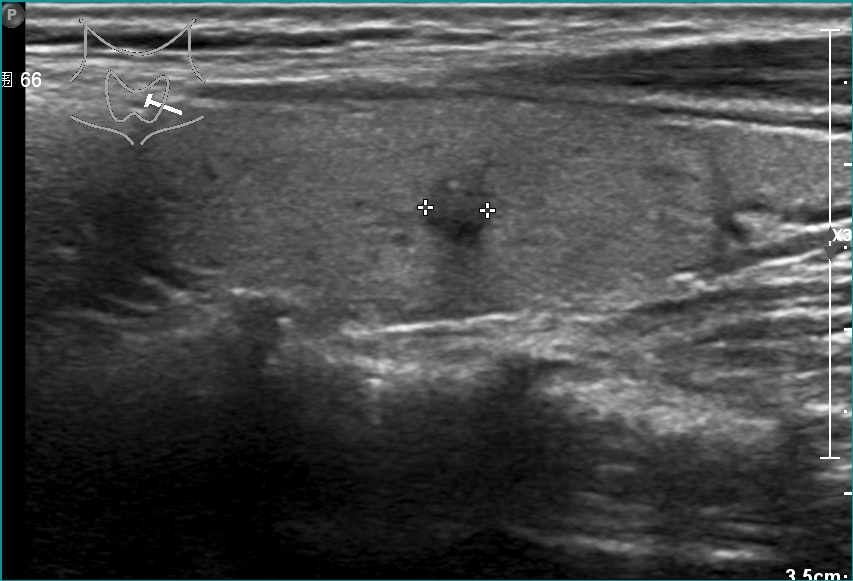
Thyroid and neck sonography.
Image 1: Grey-scale, with calipers.
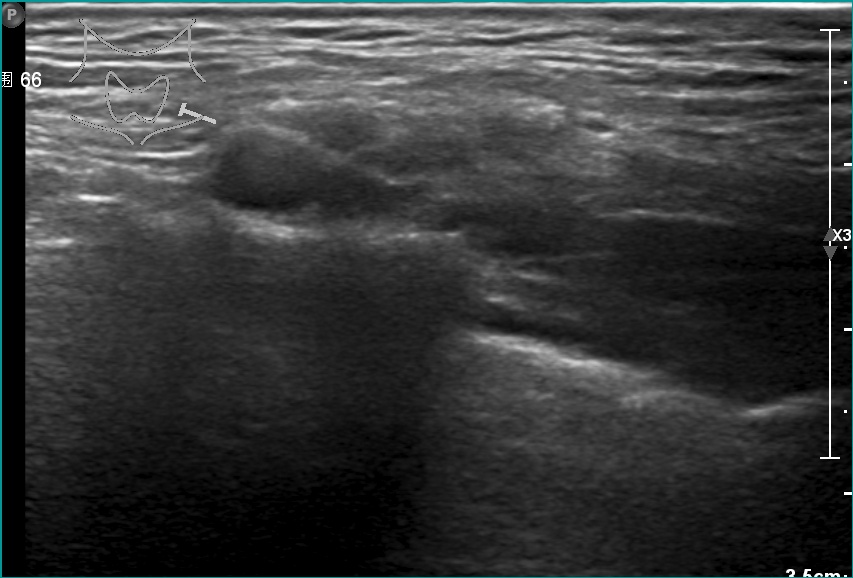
Image 2: Grey-scale.
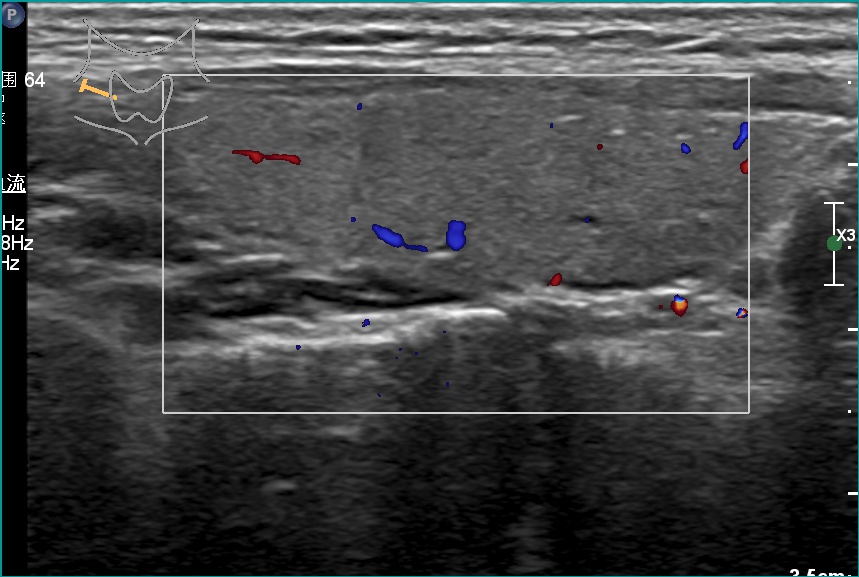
Image 3: Colour flow Doppler.
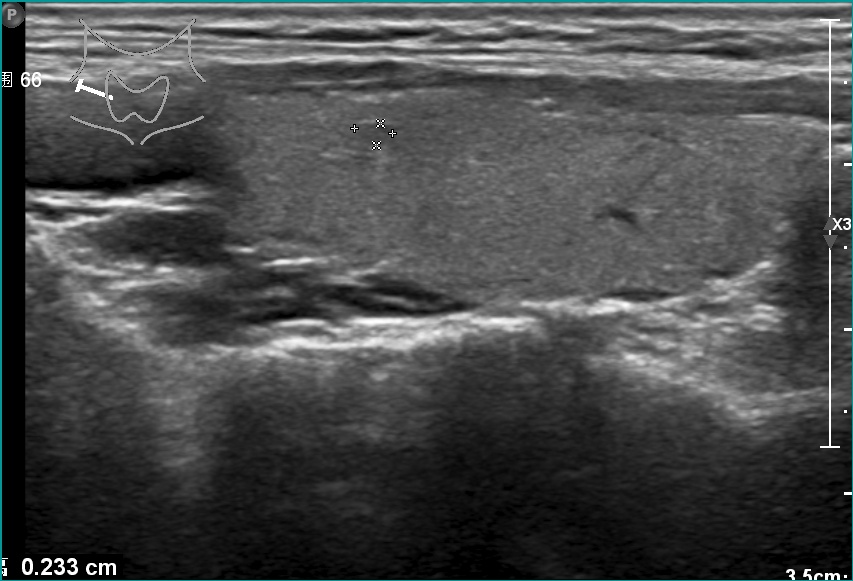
Image 4: Grey-scale, with calipers.
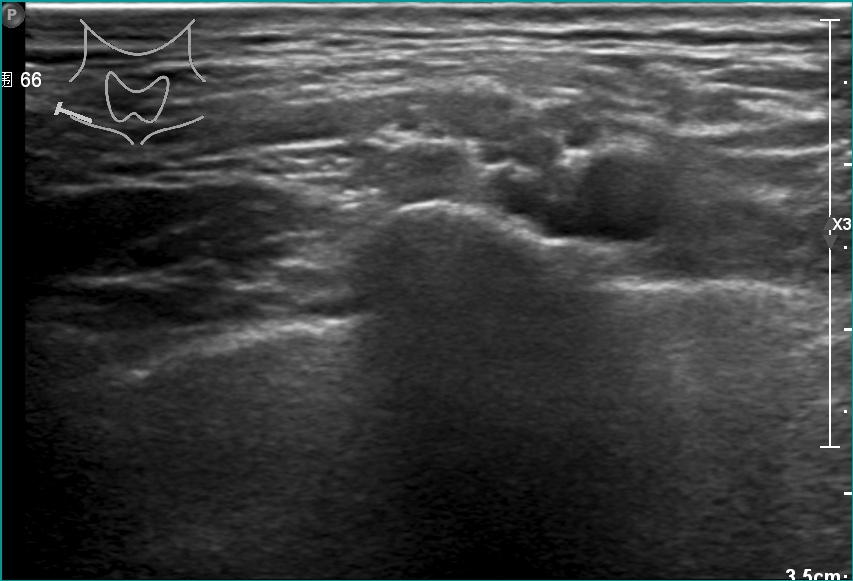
Image 5: Grey-scale.
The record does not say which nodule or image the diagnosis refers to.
Final histological diagnosis after thyroidectomy: malignant.